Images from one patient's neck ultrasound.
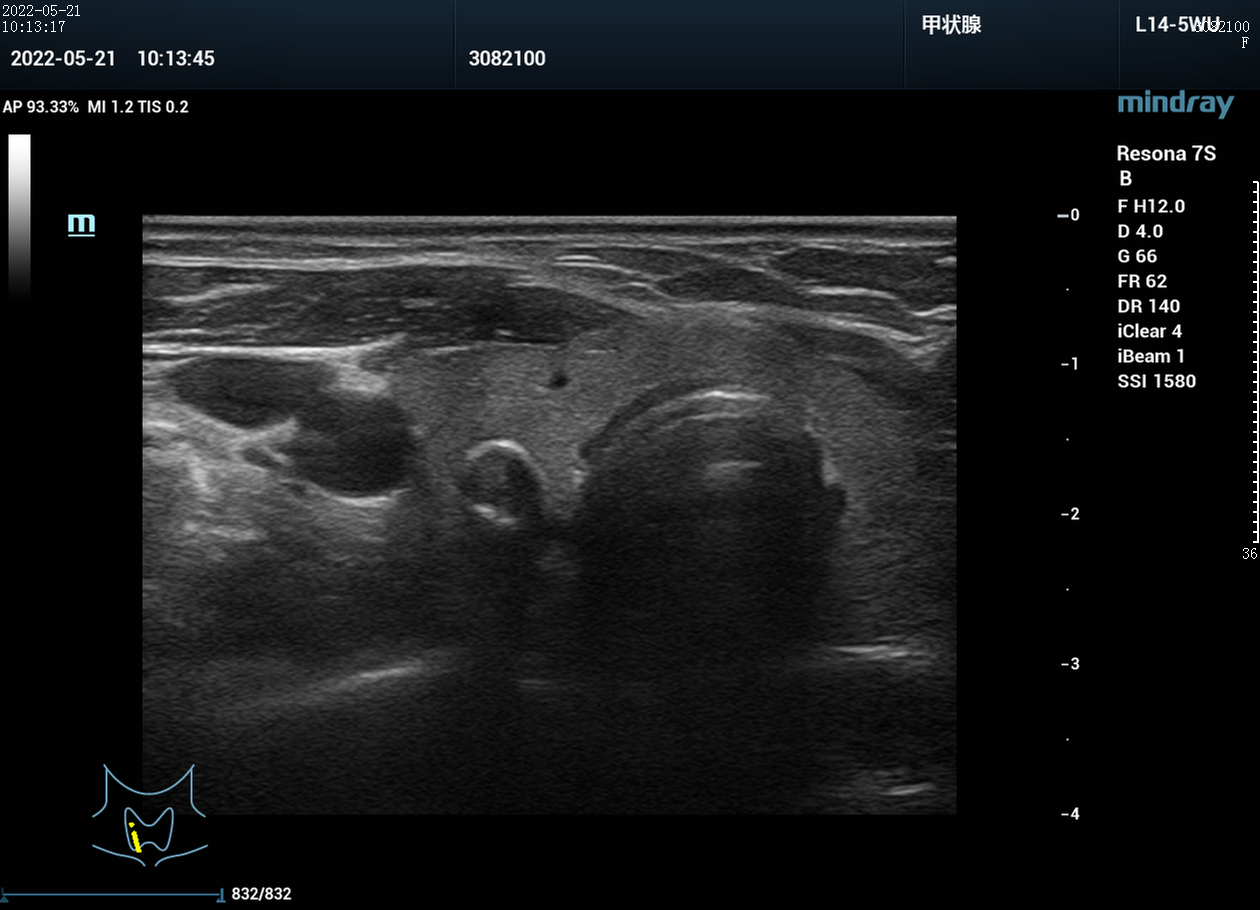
Image 1: B-mode.
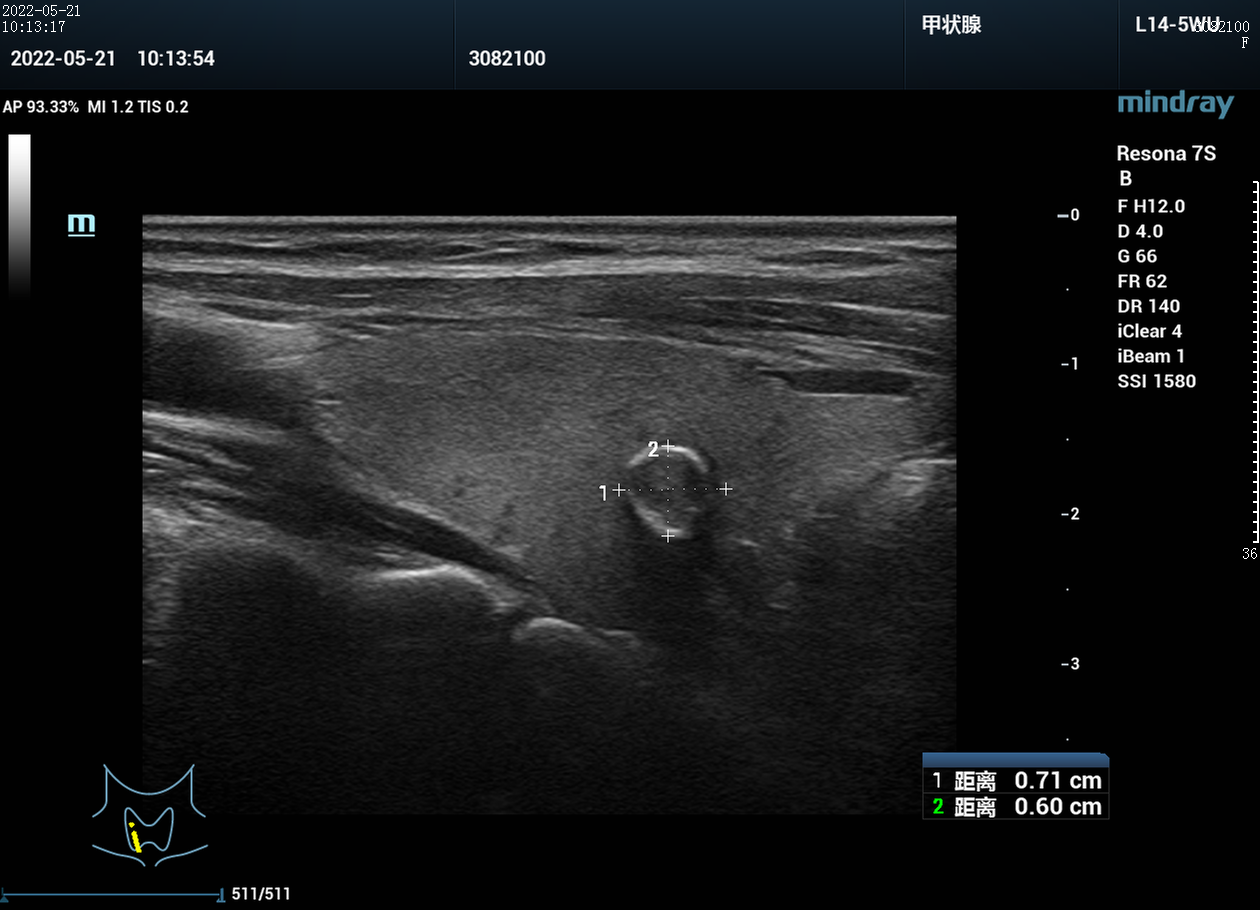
Image 2: B-mode, longitudinal, with calipers.
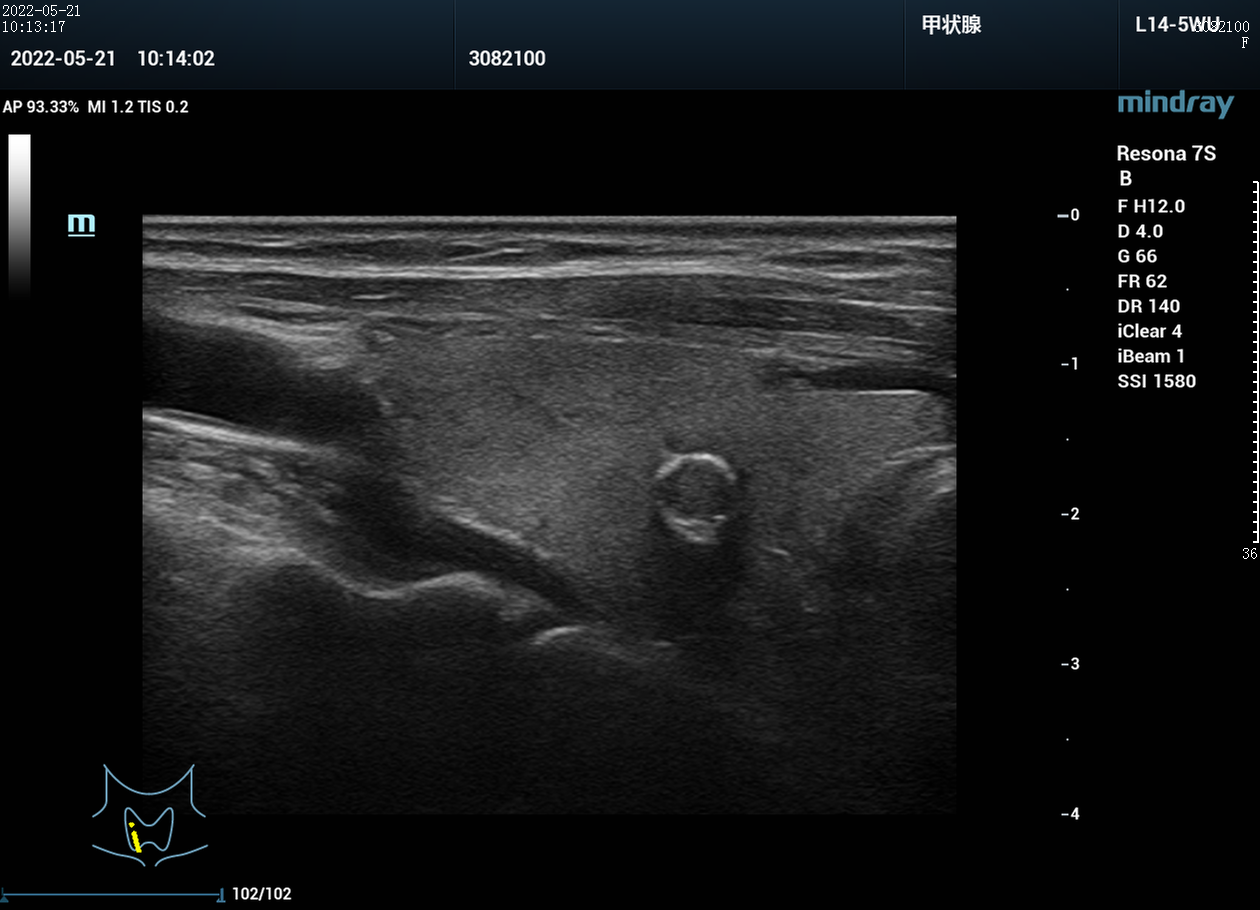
Image 3: B-mode, longitudinal.
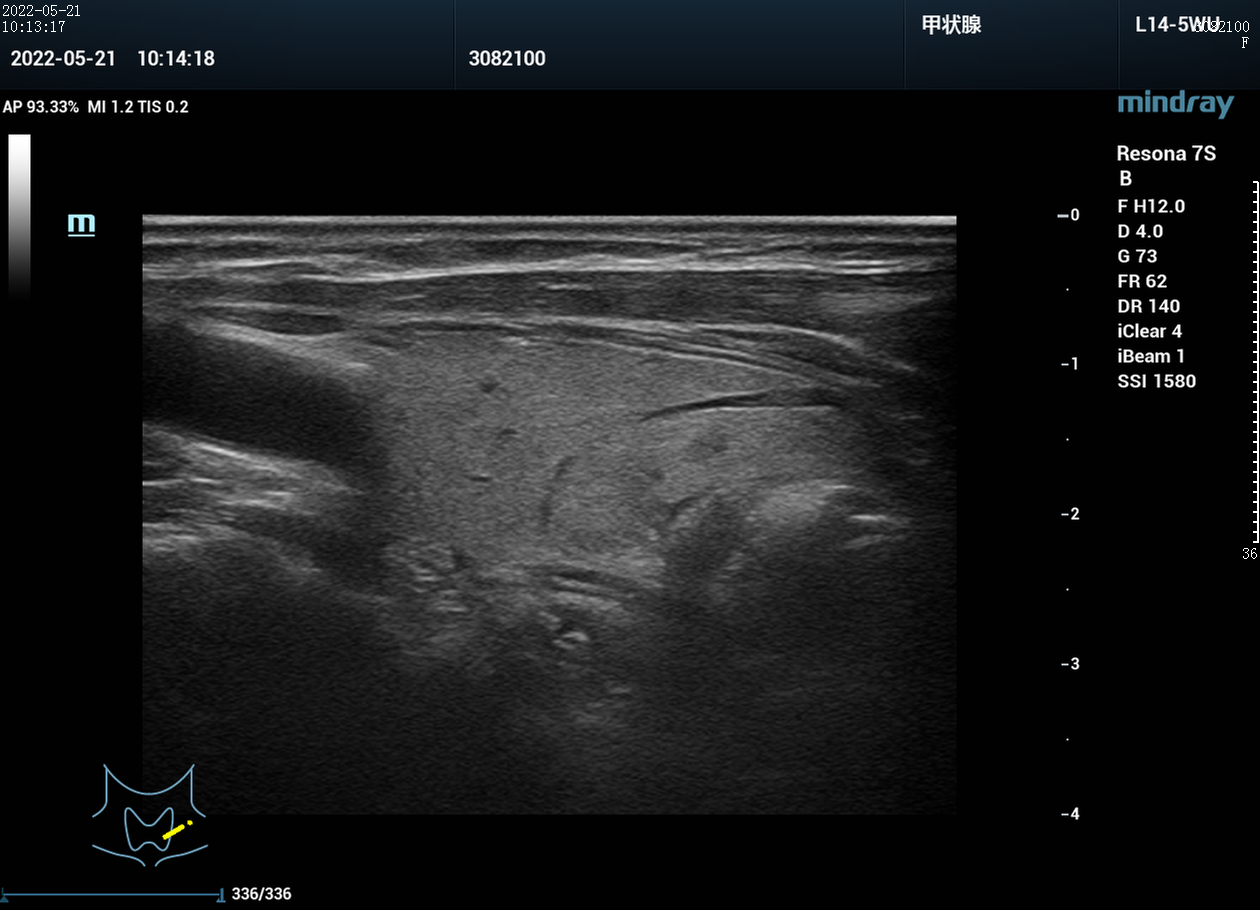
Image 4: B-mode.
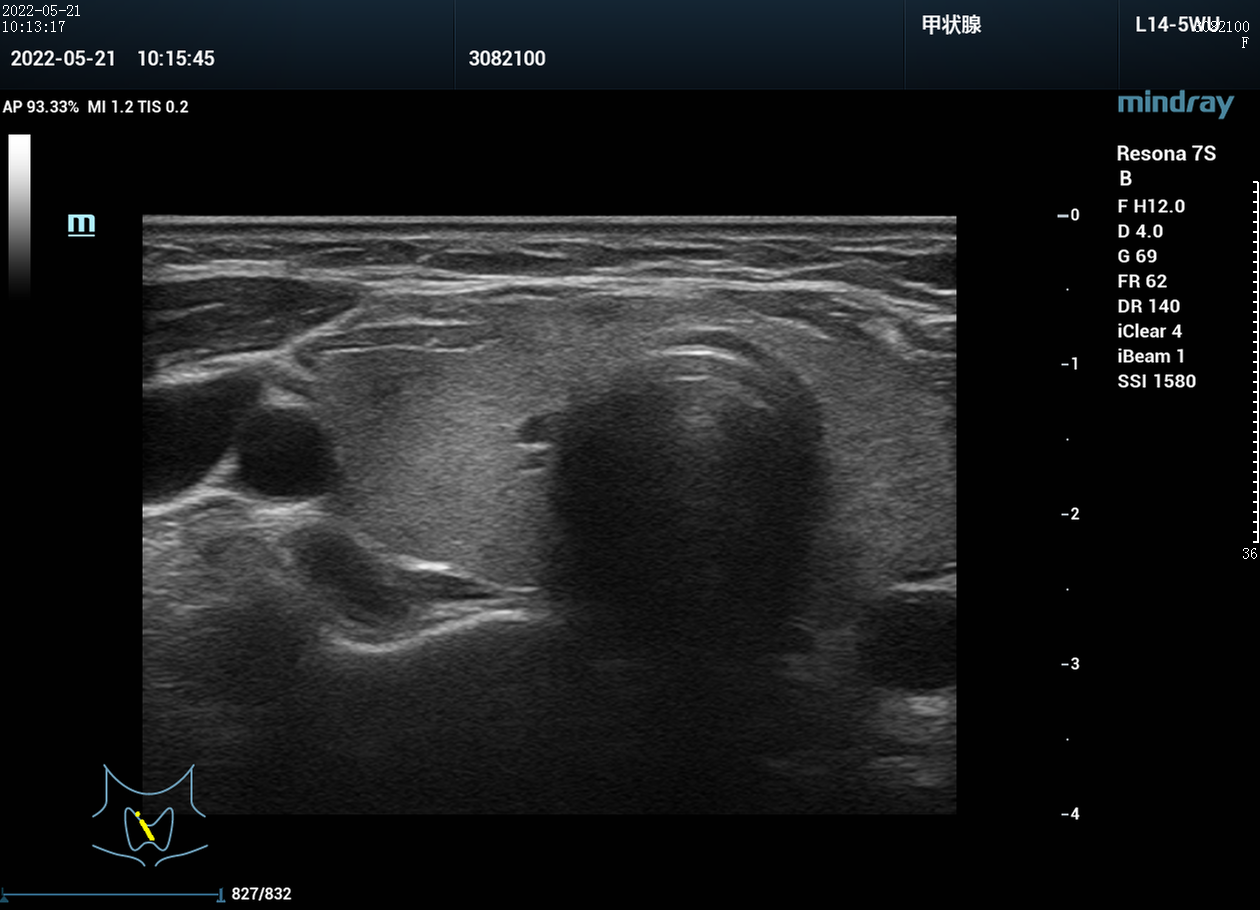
Image 5: B-mode.
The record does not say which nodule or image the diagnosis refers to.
Pathology after thyroid surgery: malignant.